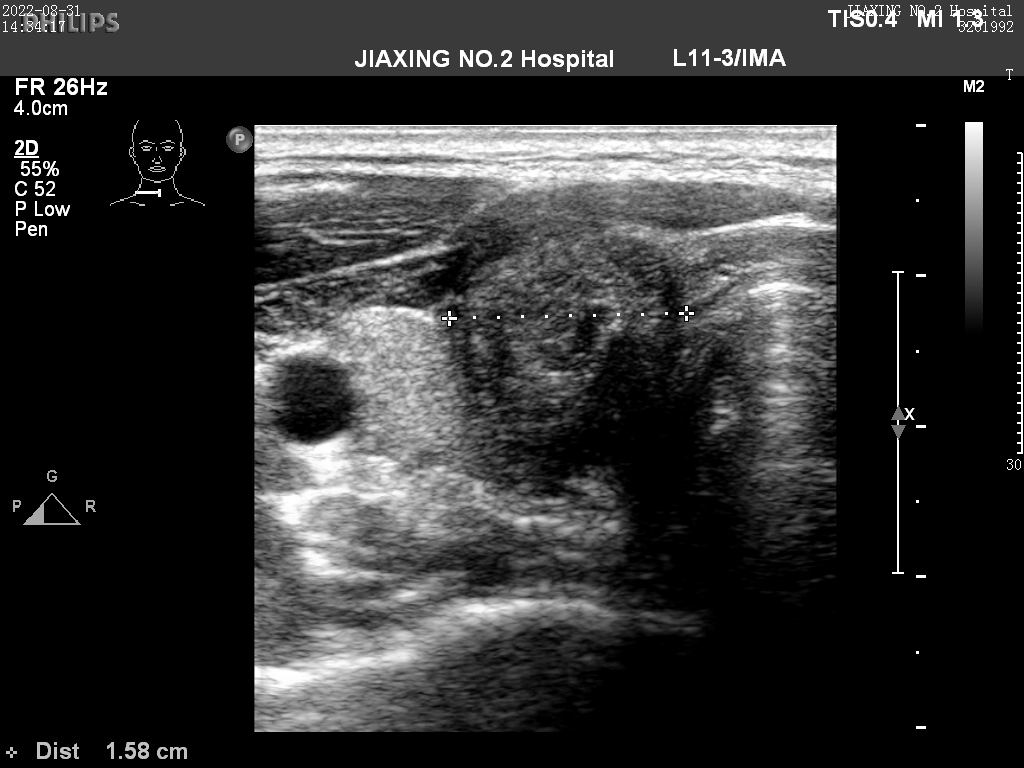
Neck ultrasound for thyroid disease.
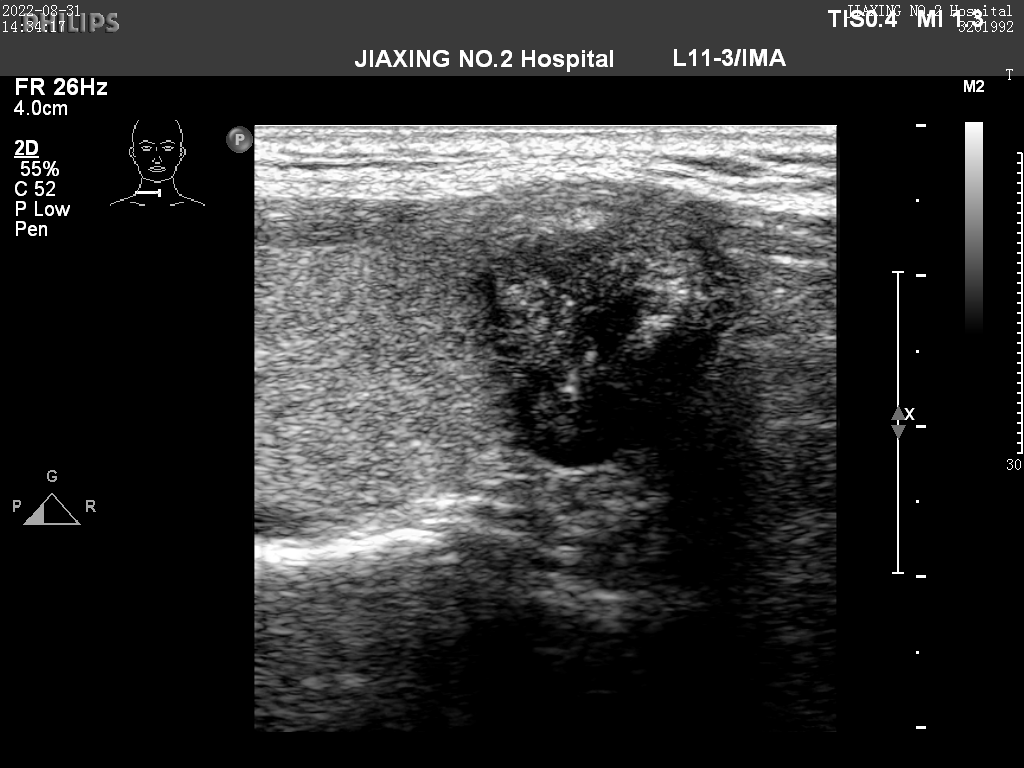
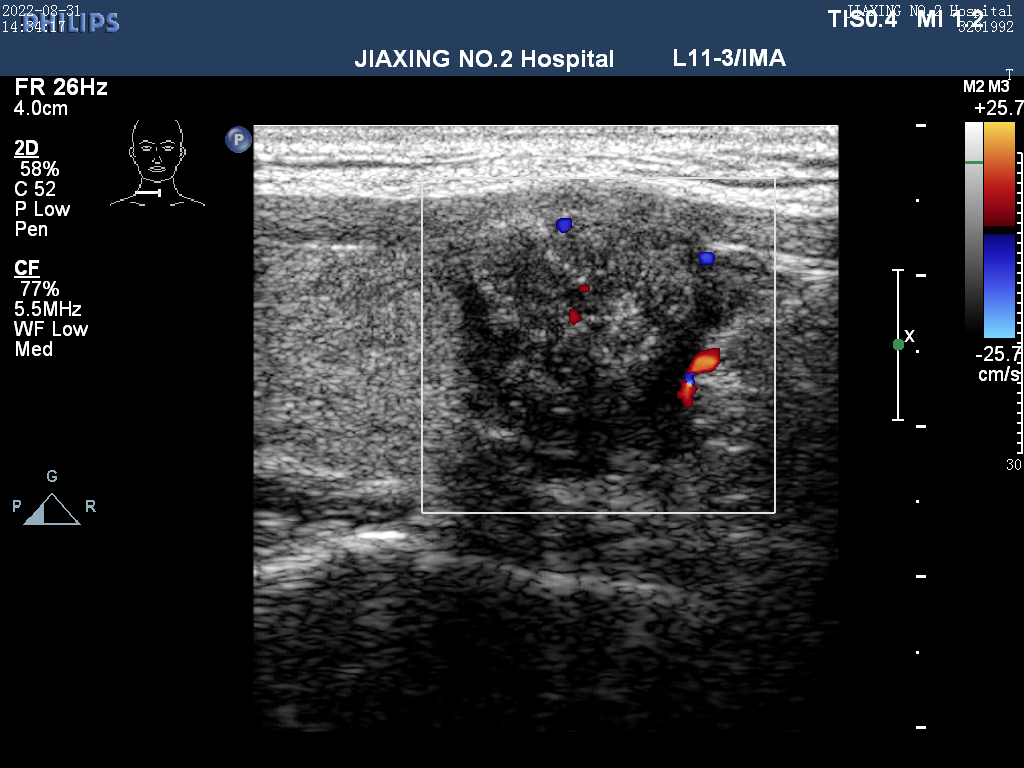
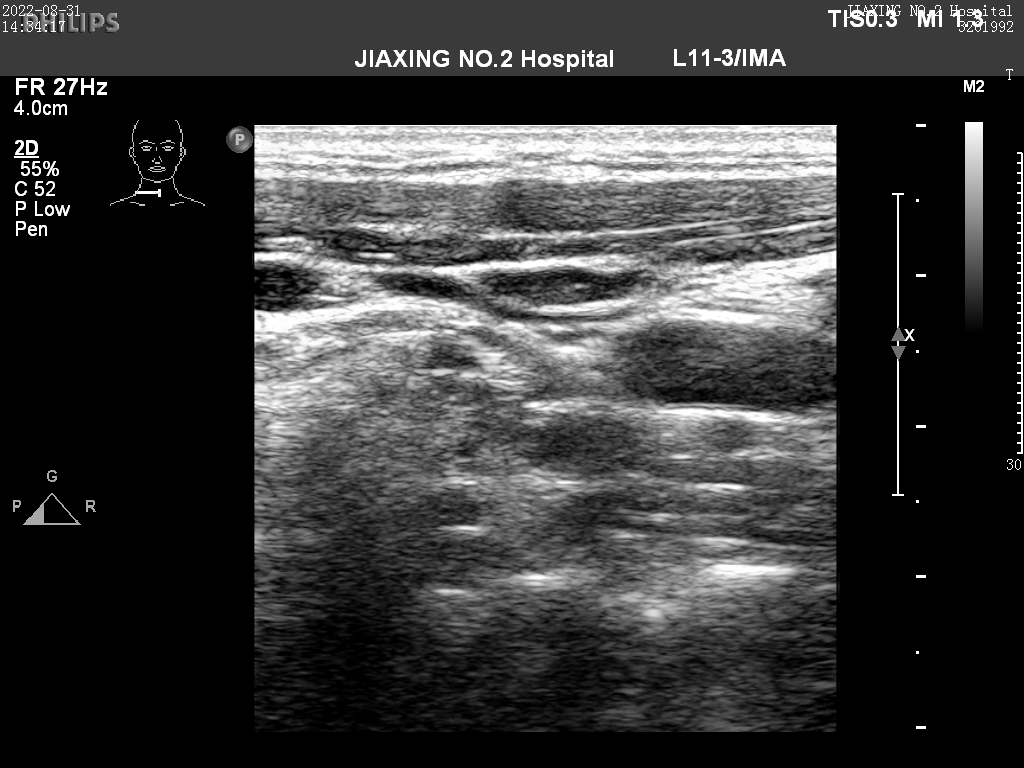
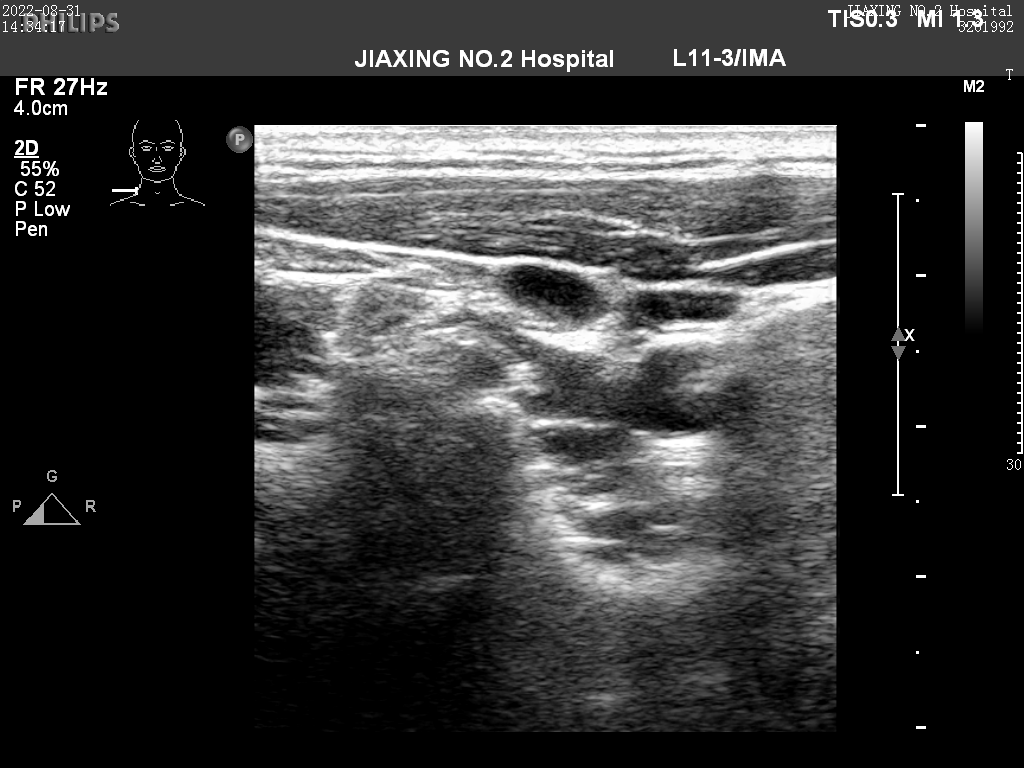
B-mode: images 1, 2, 4 and 5. Colour flow Doppler: image 3. Transverse: image 1. Calipers are placed on image 1.
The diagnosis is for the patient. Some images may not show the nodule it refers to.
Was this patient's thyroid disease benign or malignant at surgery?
Malignant.